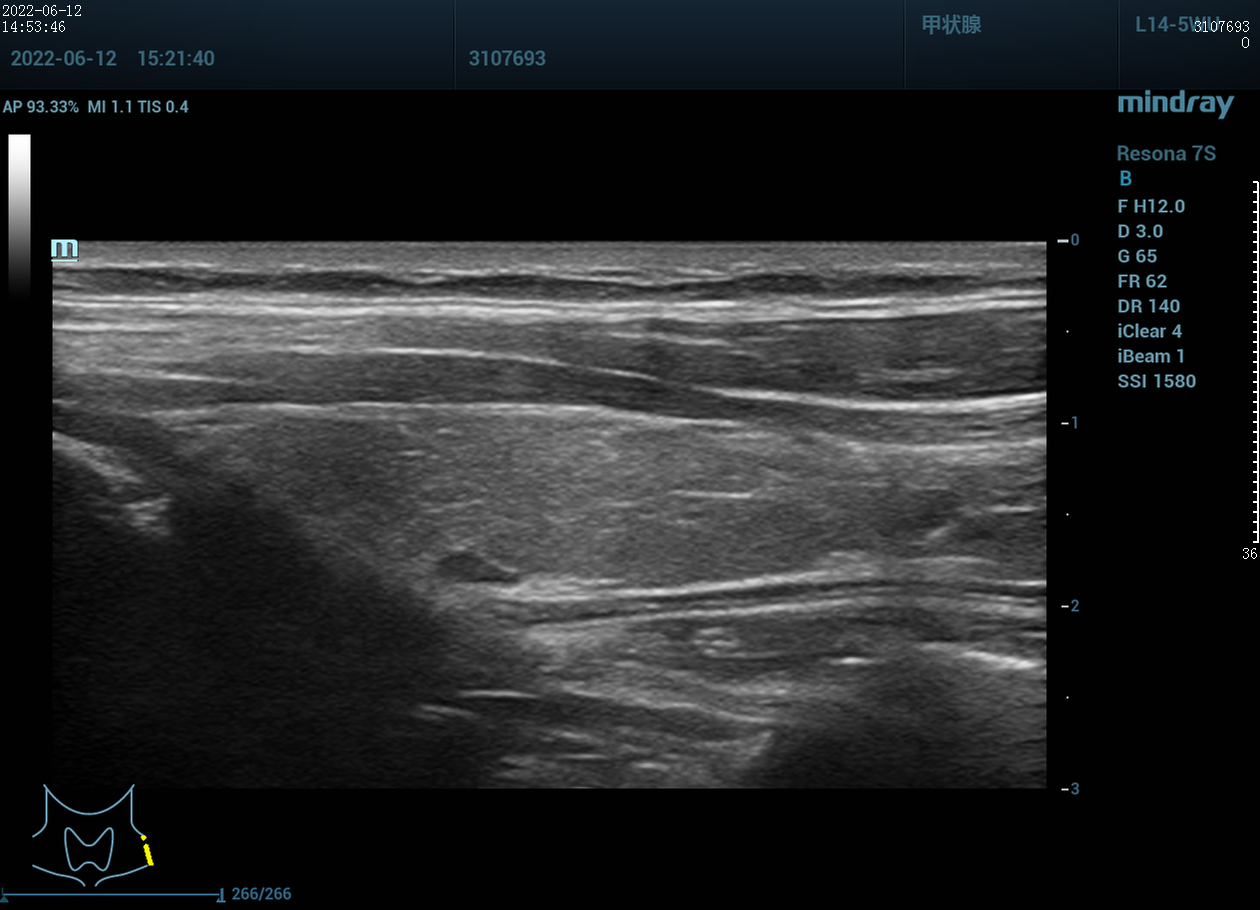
Neck ultrasound for thyroid disease.
Image 1: Grey-scale.
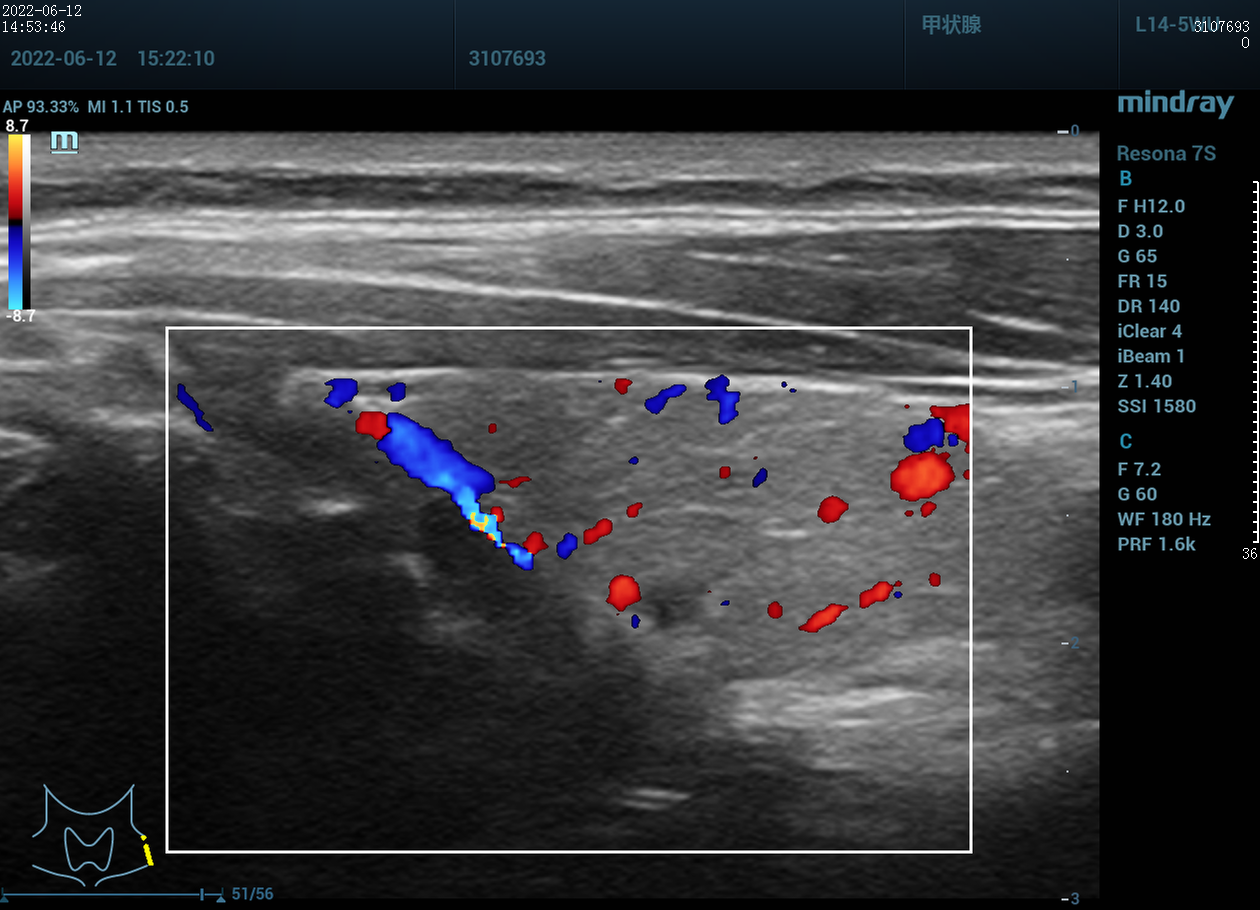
Image 2: Colour flow Doppler.
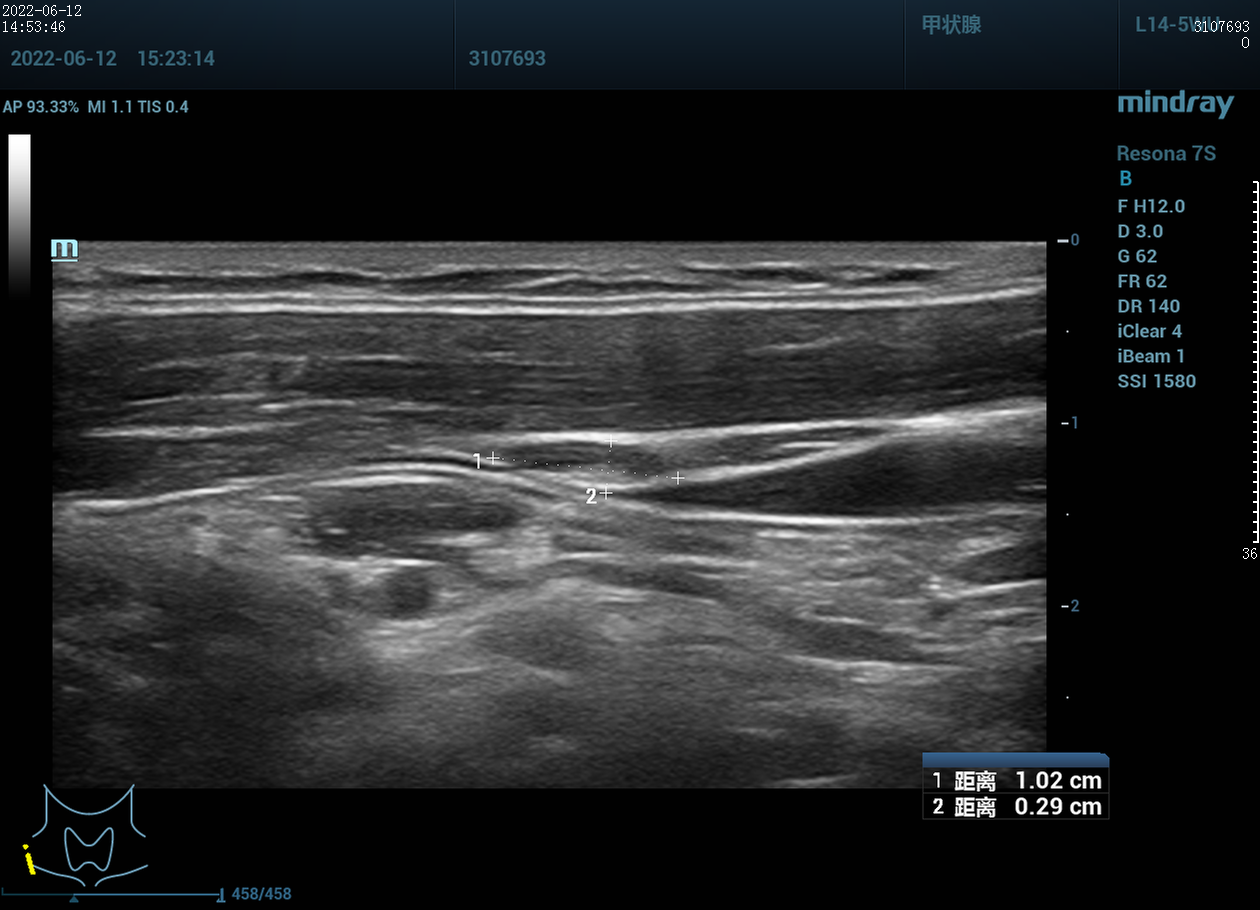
Image 3: Grey-scale, with calipers.
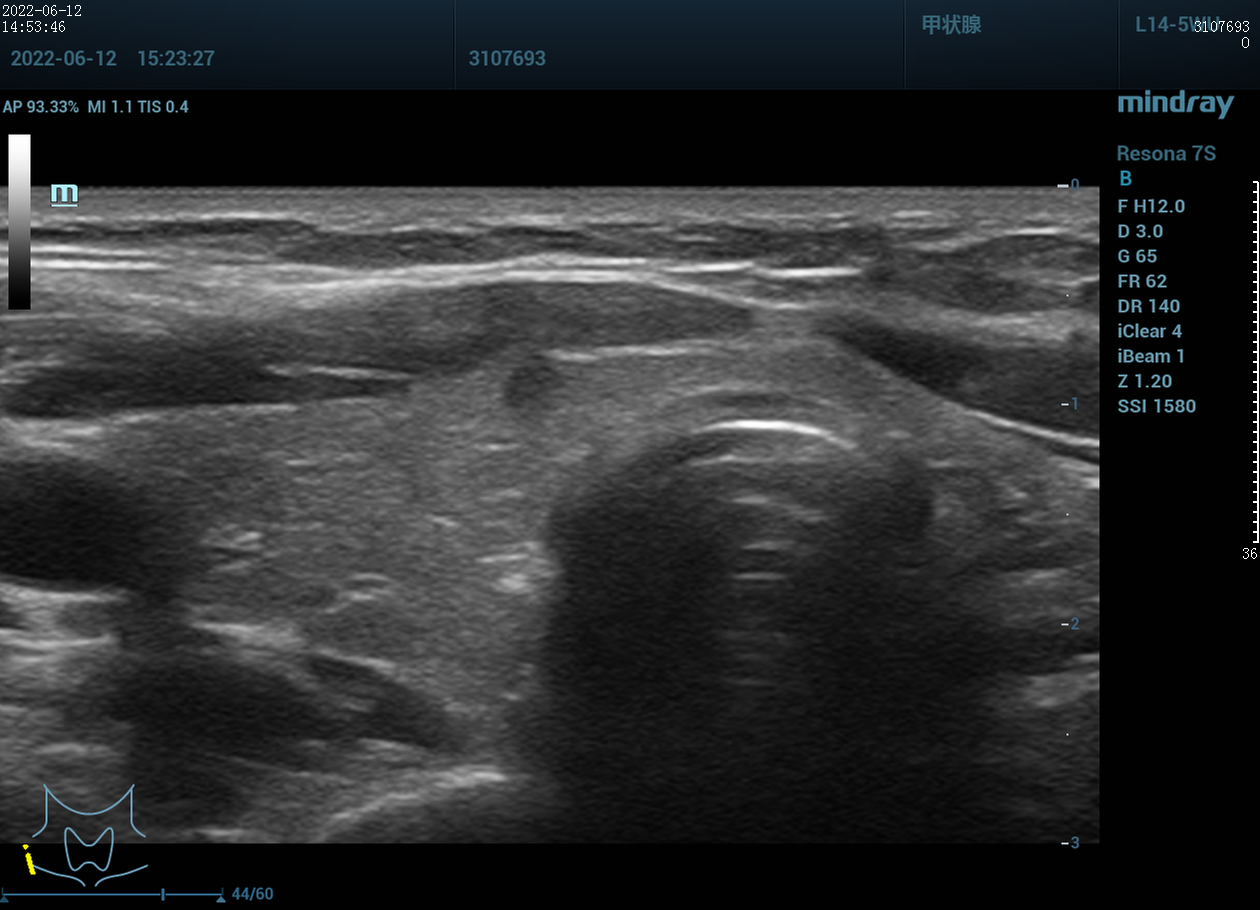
Image 4: Grey-scale, transverse.
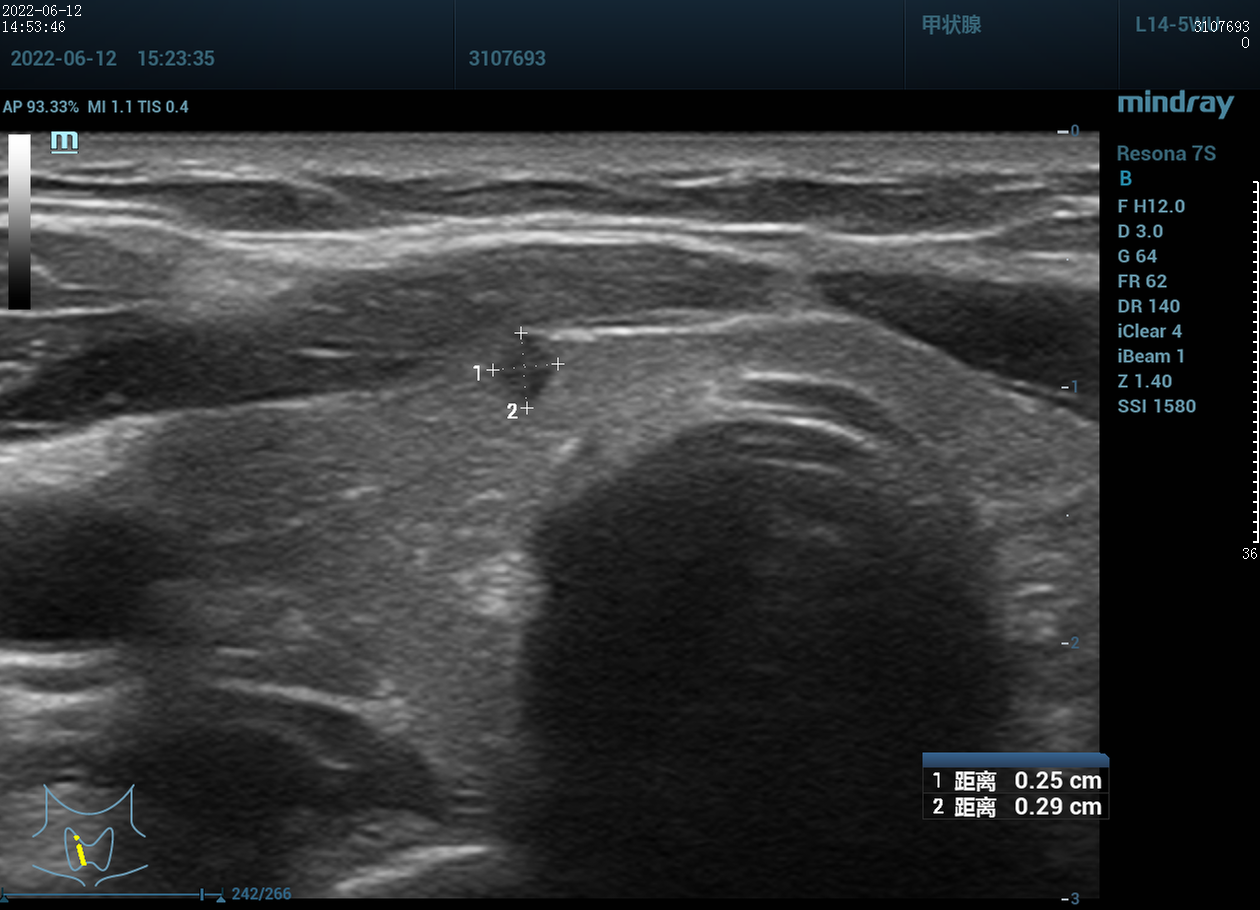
Image 5: Grey-scale, with calipers.
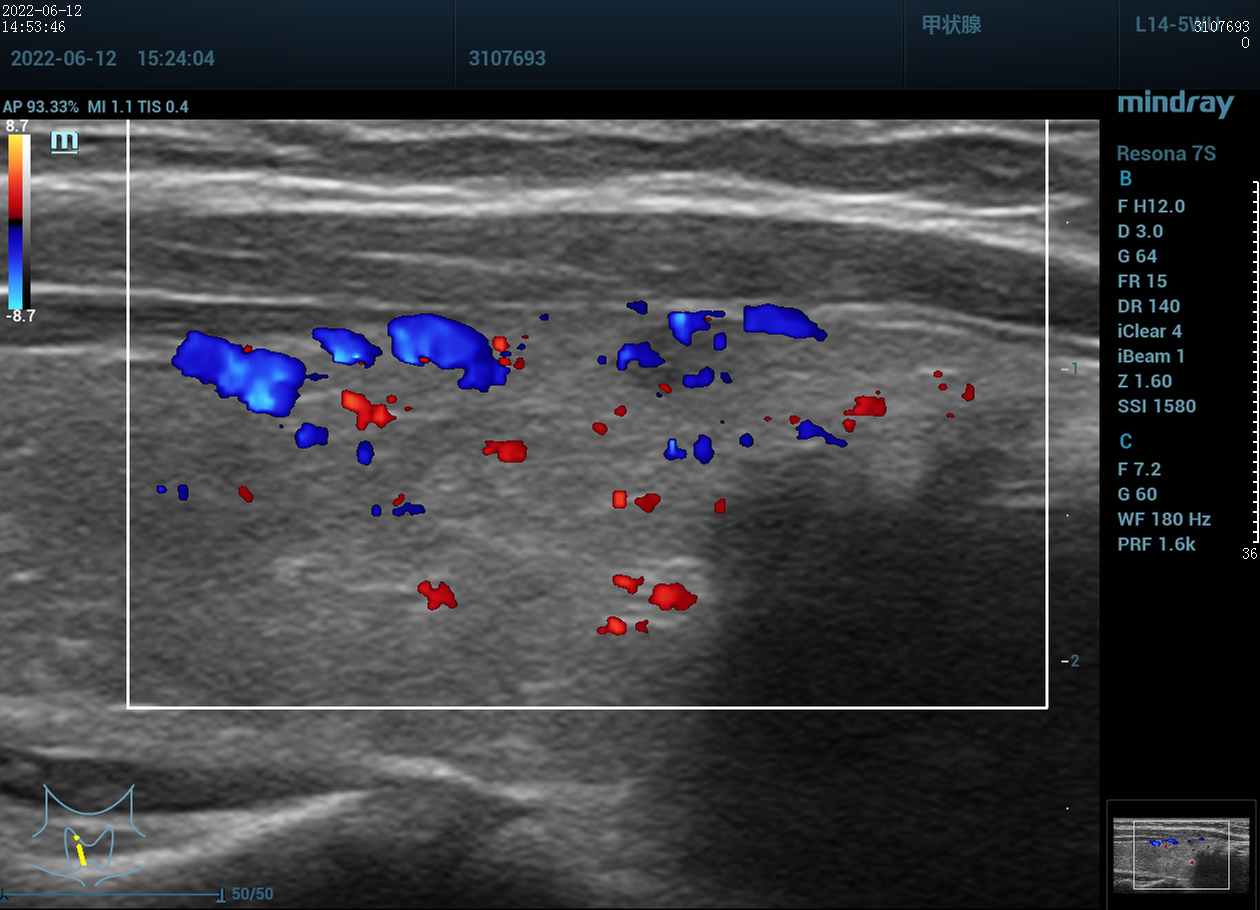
Image 6: Colour flow Doppler, longitudinal.
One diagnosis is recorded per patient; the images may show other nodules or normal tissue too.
Pathology after thyroid surgery: malignant.